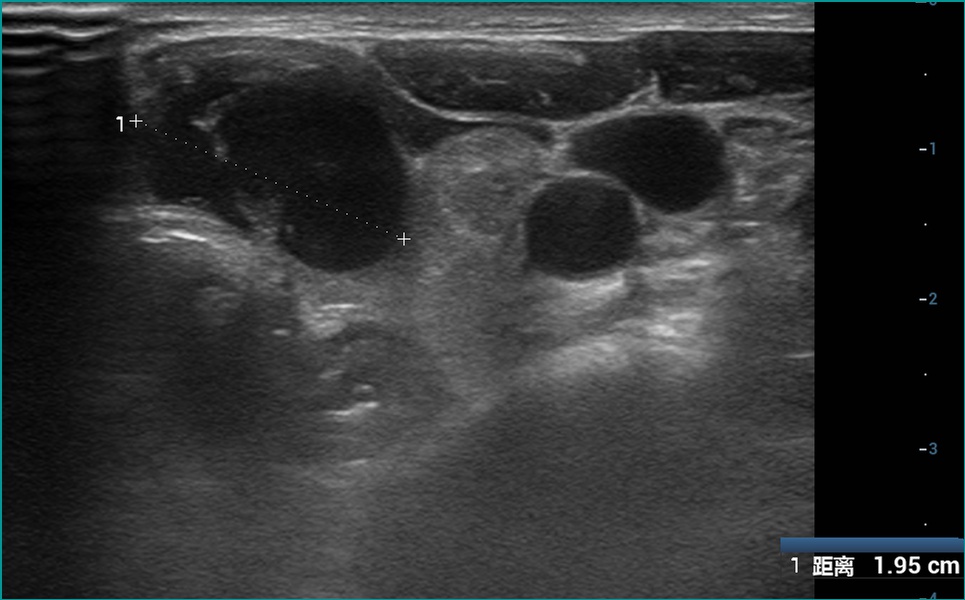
Thyroid ultrasound examination, with neck views.
Image 1: B-mode, with calipers.
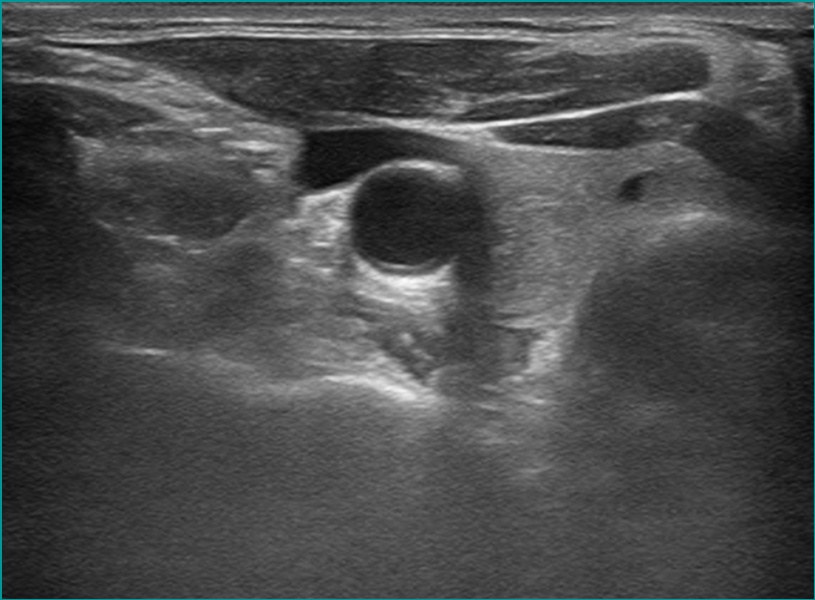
Image 2: B-mode, transverse.
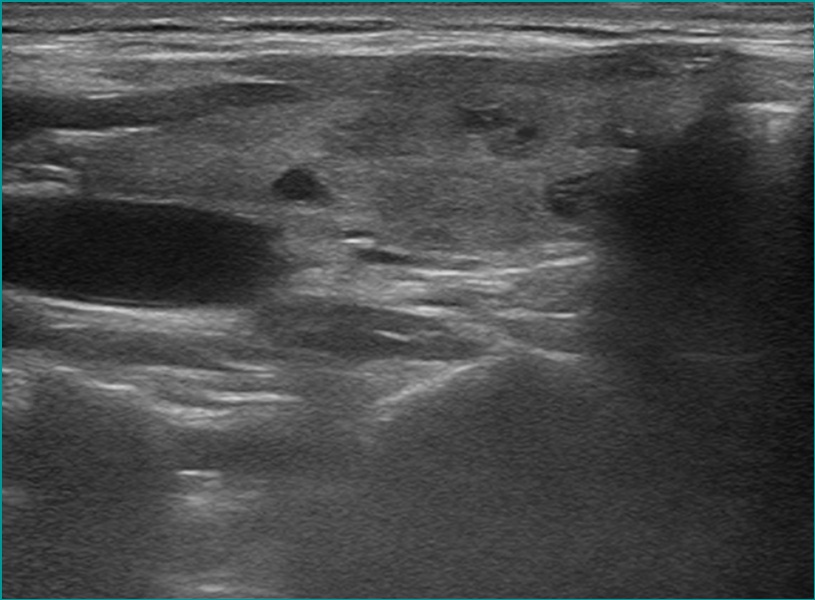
Image 3: B-mode.
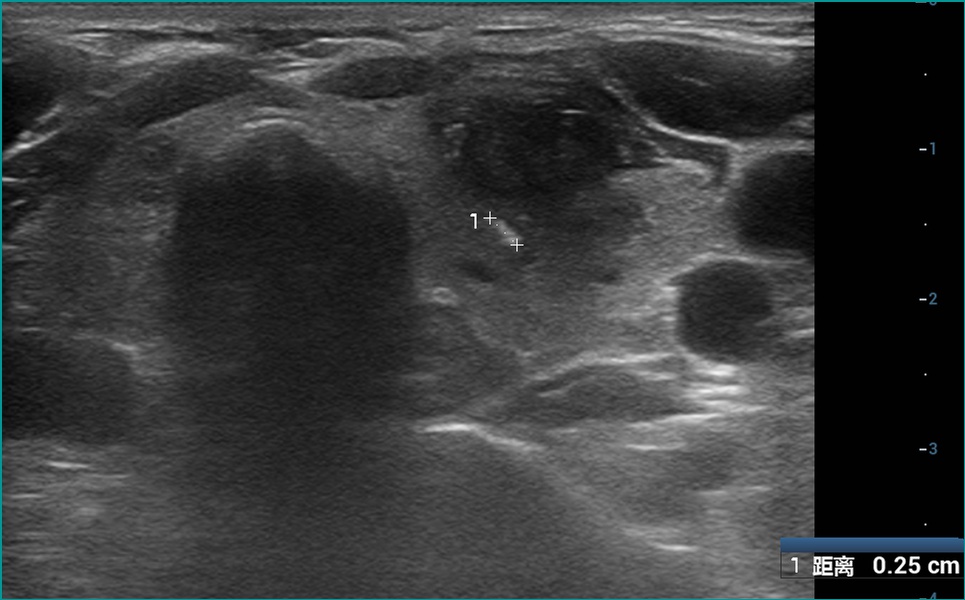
Image 4: B-mode, transverse, with calipers.
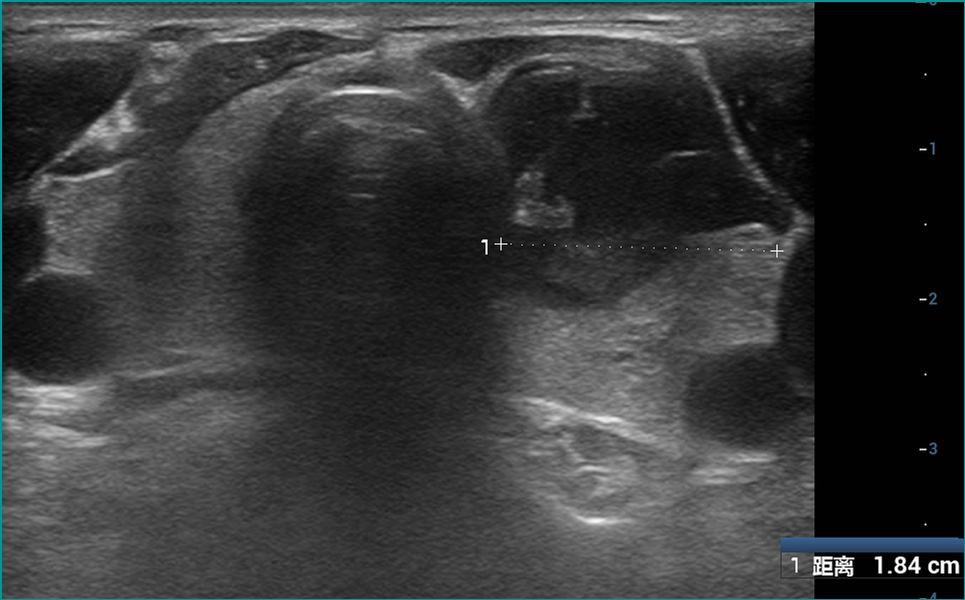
Image 5: B-mode, transverse, with calipers.
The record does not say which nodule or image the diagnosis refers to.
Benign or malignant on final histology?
Pathology after thyroid surgery: benign.